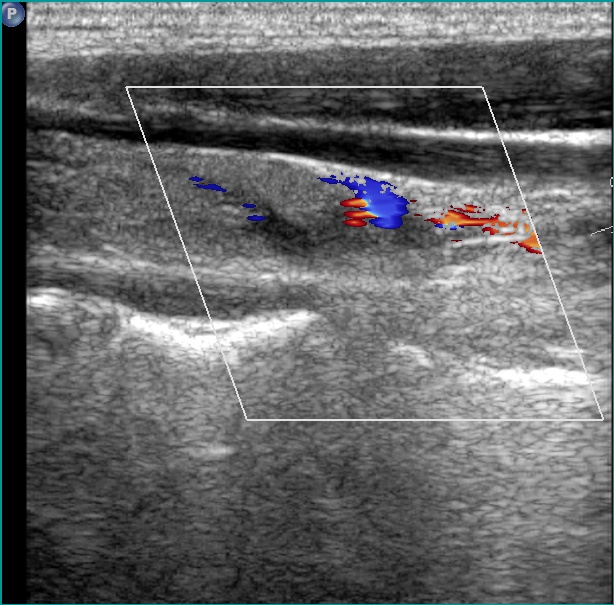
Neck ultrasound for thyroid disease.
Image 1: Colour flow Doppler.
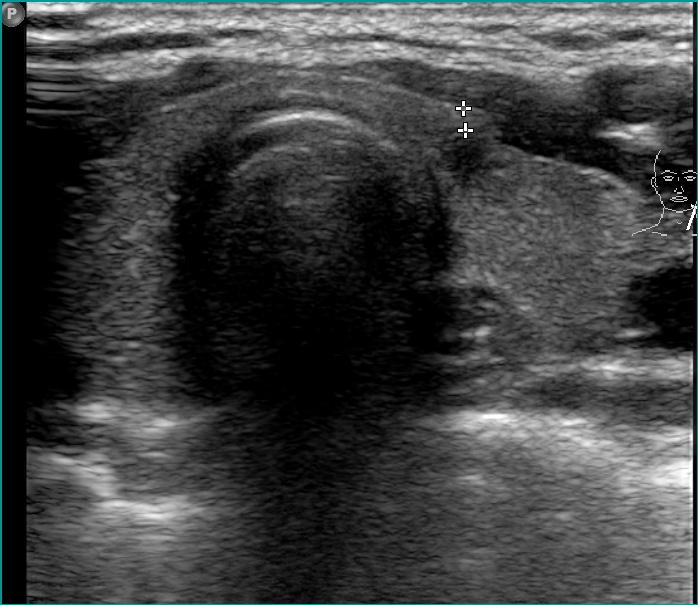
Image 2: Grey-scale, transverse, calipers placed.
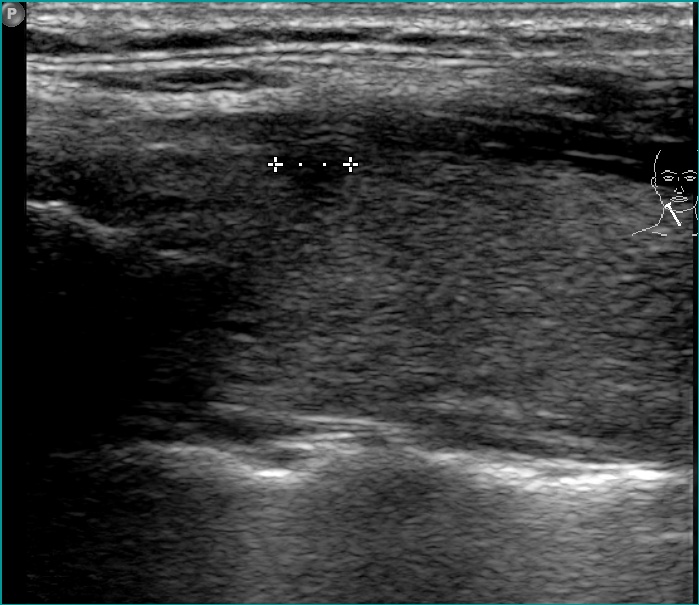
Image 3: Grey-scale, calipers placed.
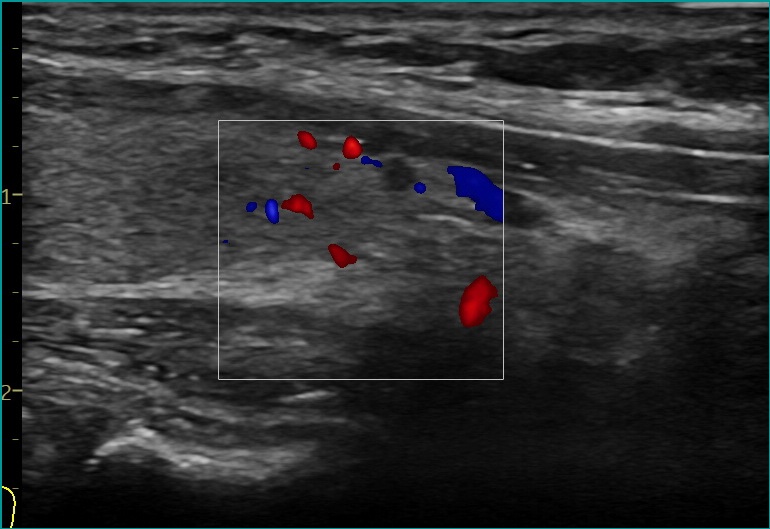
Image 4: Colour flow Doppler, longitudinal.
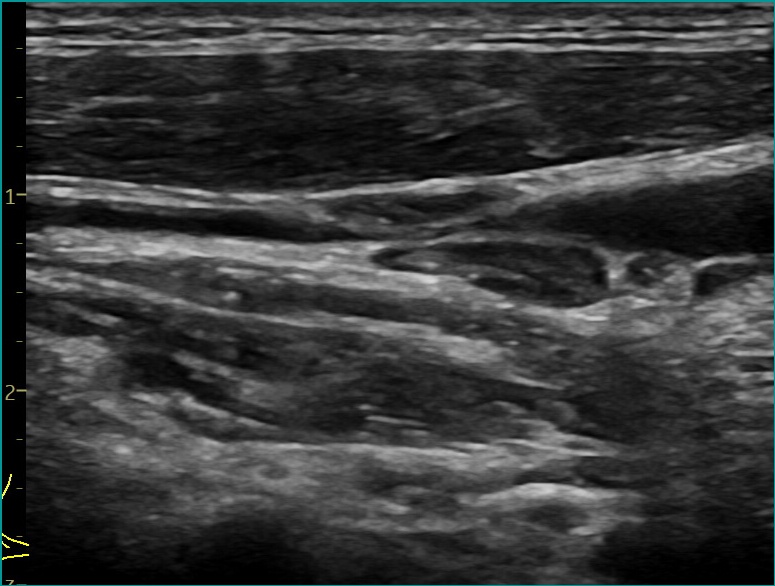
Image 5: Grey-scale.
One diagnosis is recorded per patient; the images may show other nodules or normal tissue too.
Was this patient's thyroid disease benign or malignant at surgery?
The thyroid tissue removed at surgery was malignant on histology.